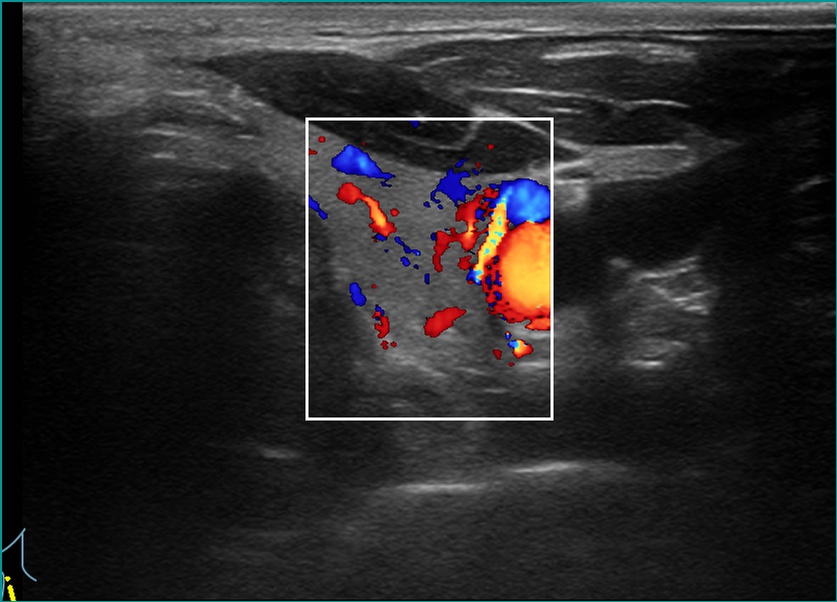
Ultrasound of the thyroid and neck.
Image 1: Colour flow Doppler.
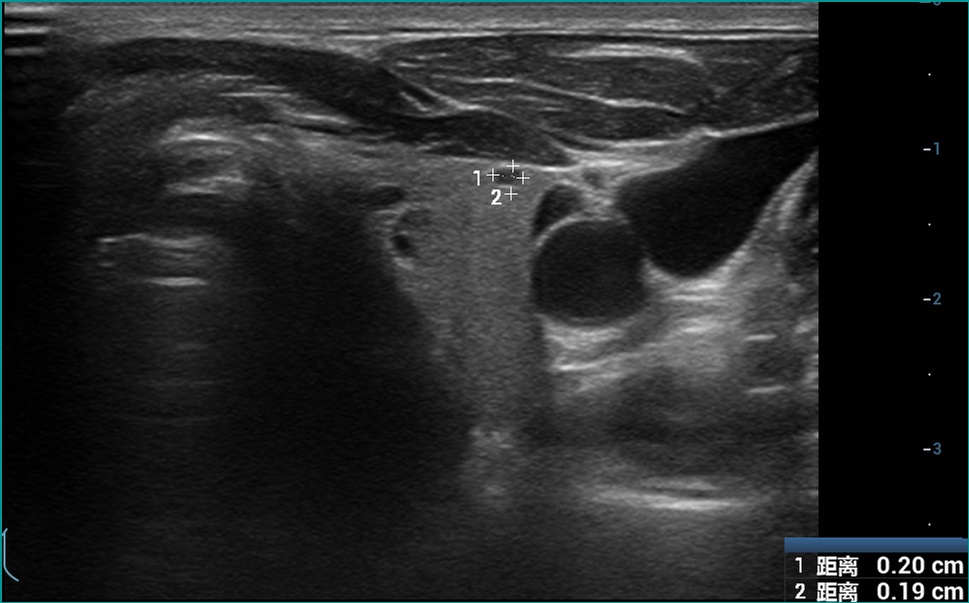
Image 2: Grey-scale, transverse, with calipers.
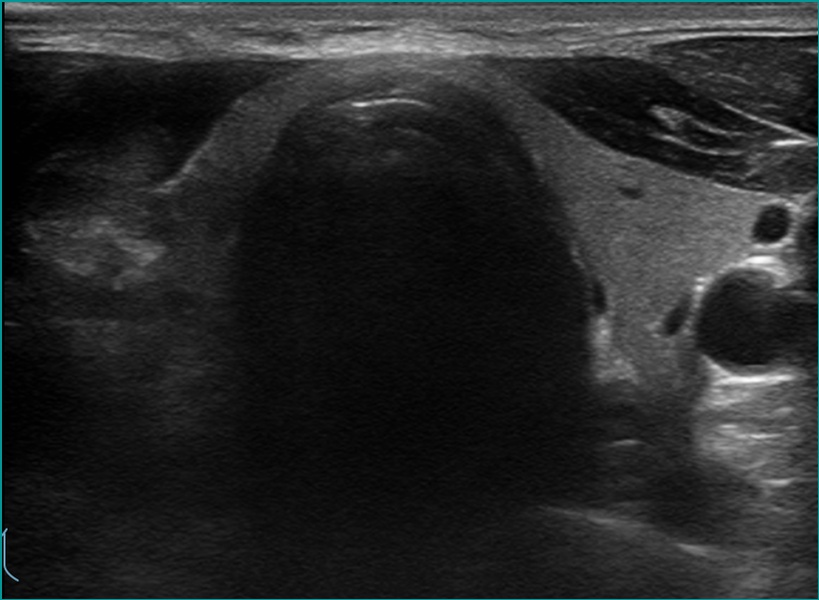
Image 3: Grey-scale, transverse.
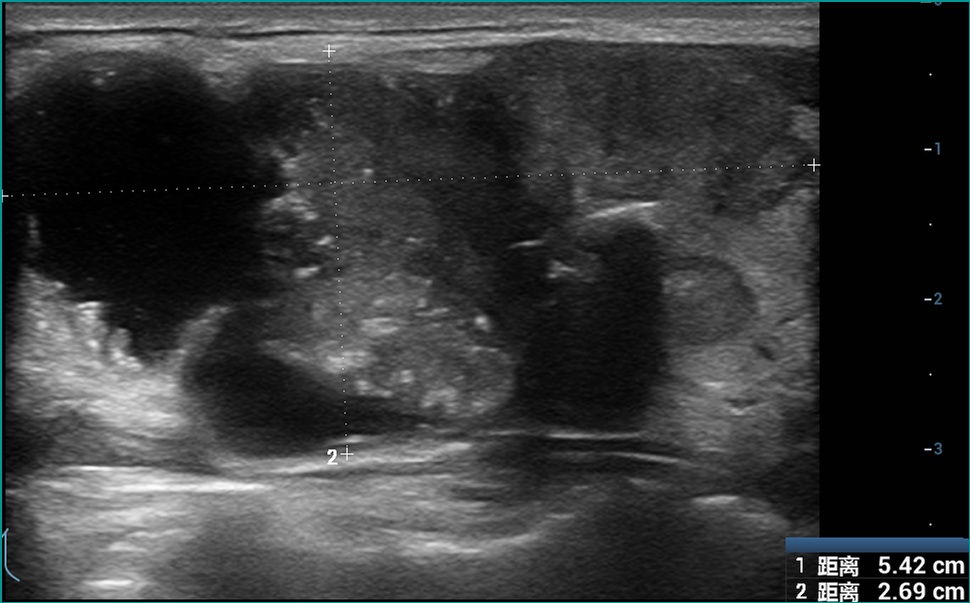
Image 4: Grey-scale, with calipers.
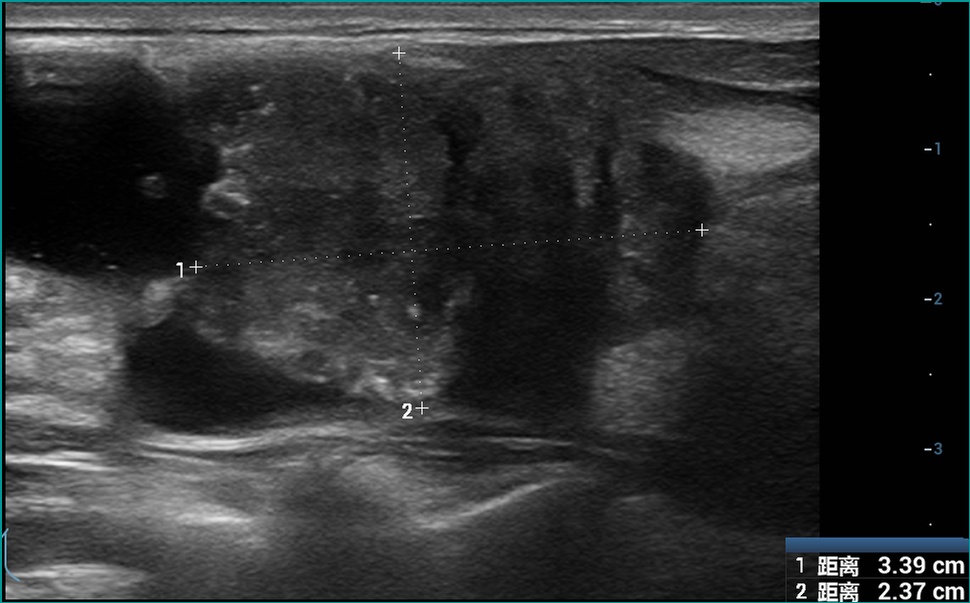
Image 5: Grey-scale, with calipers.
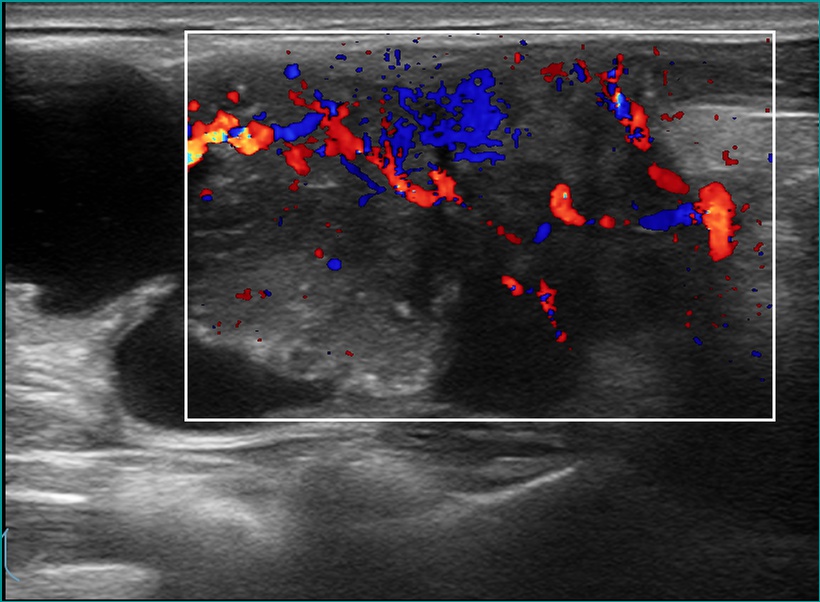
Image 6: Colour flow Doppler.
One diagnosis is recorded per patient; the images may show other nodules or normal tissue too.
Histology (surgical specimen): malignant.